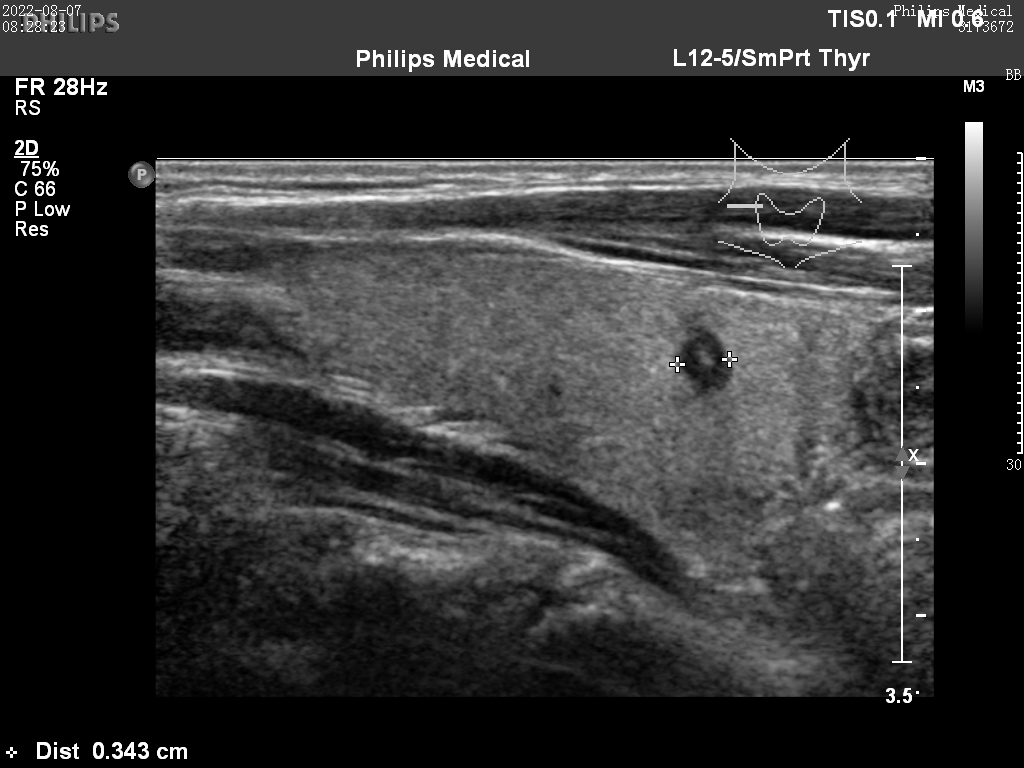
Thyroid and neck sonography.
Image 1: B-mode, longitudinal, calipers placed.
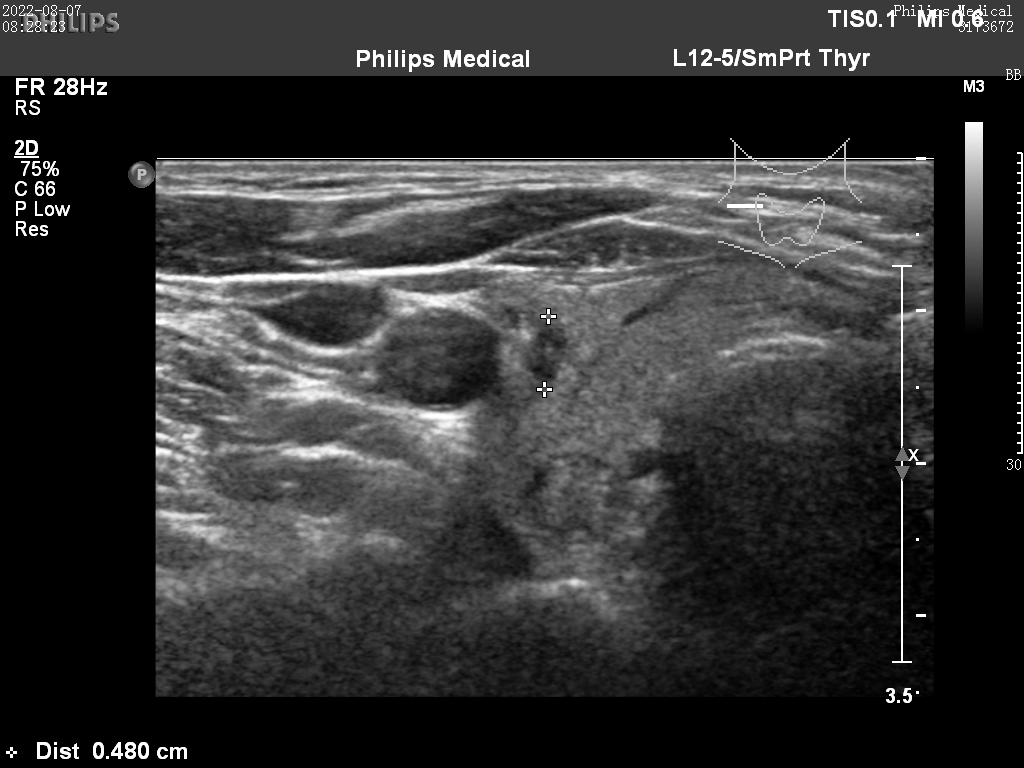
Image 2: B-mode, transverse, calipers placed.
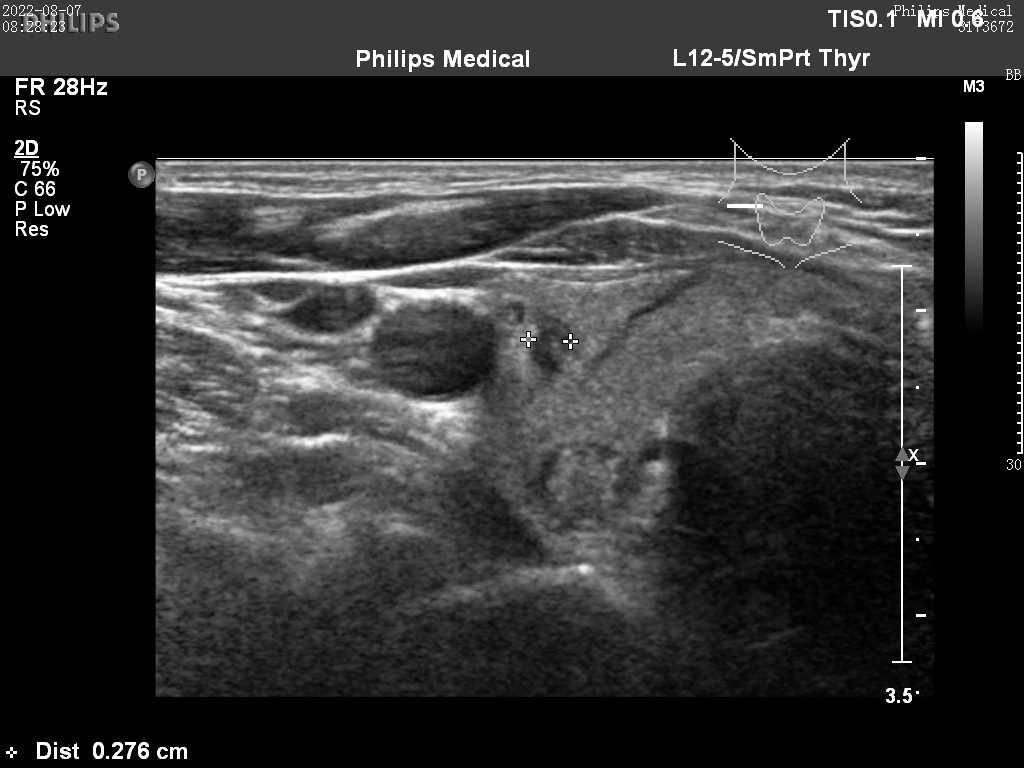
Image 3: B-mode, transverse, calipers placed.
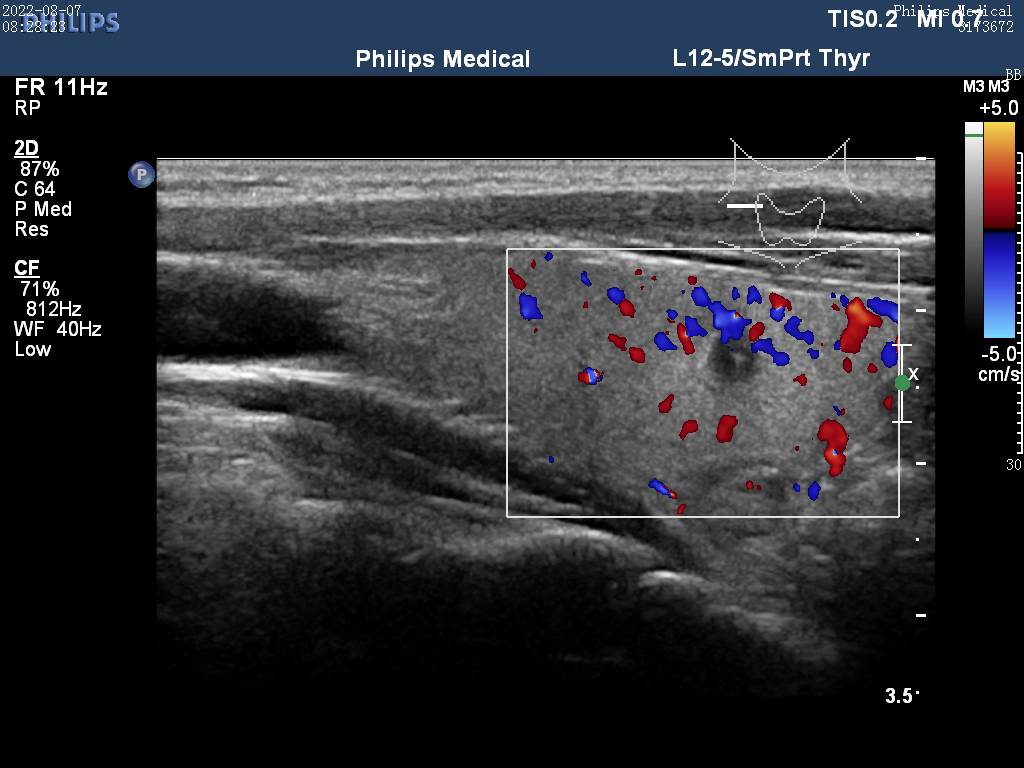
Image 4: Colour flow Doppler.
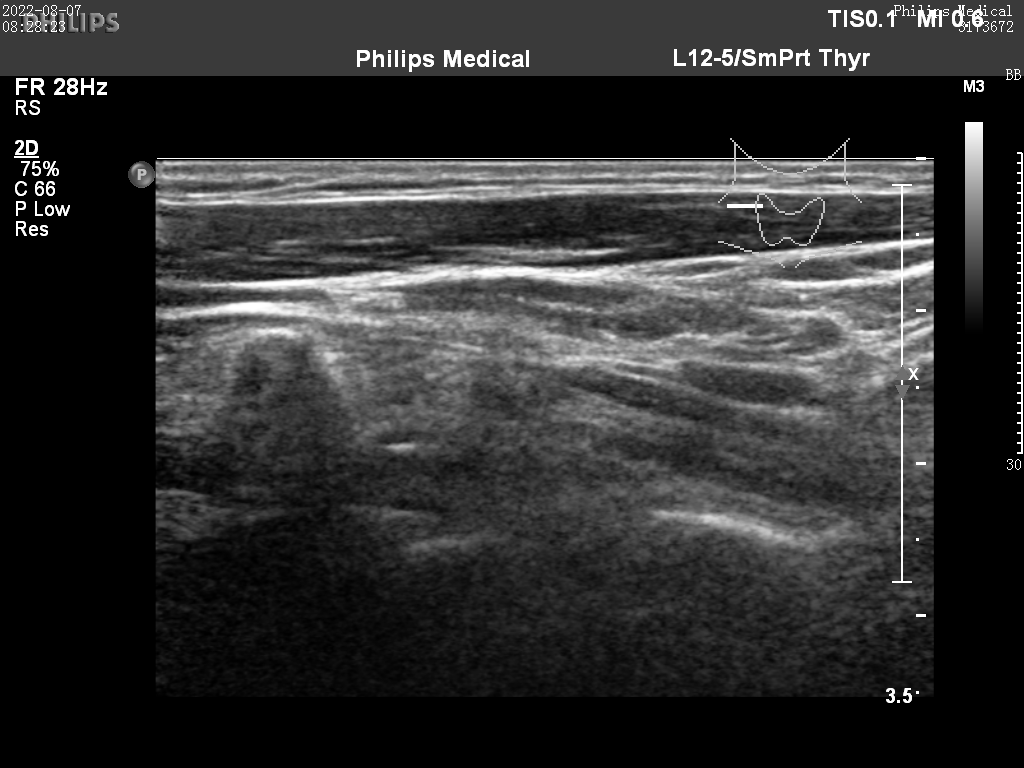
Image 5: B-mode.
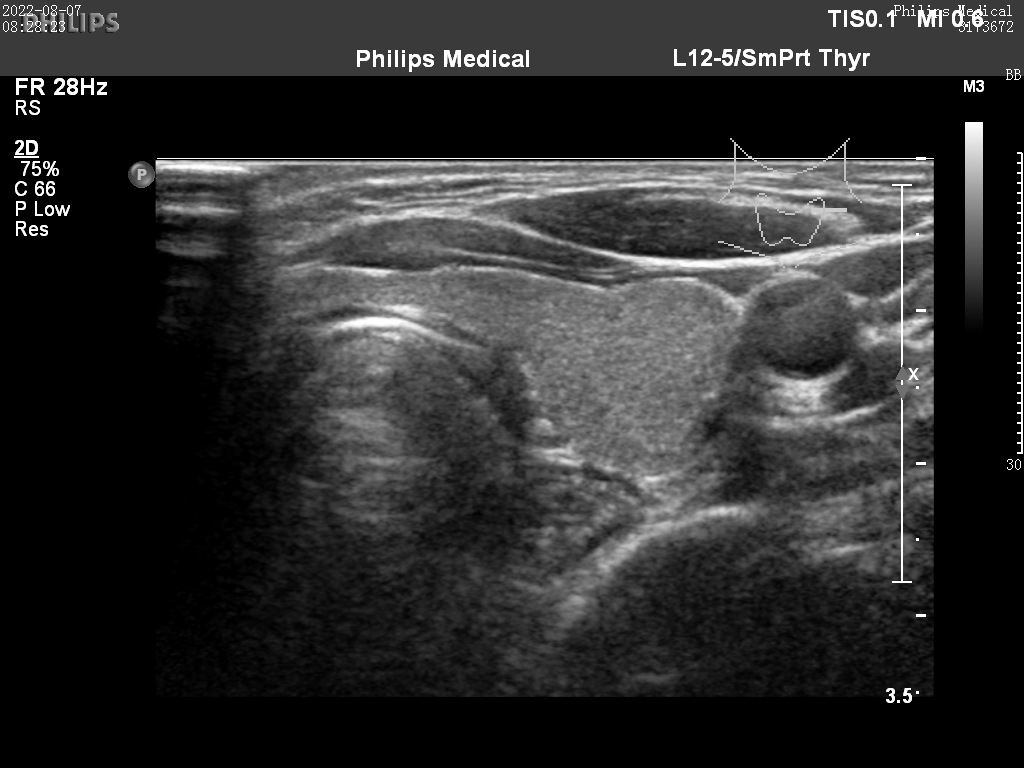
Image 6: B-mode, transverse.
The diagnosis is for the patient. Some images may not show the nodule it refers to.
Surgical histology: benign.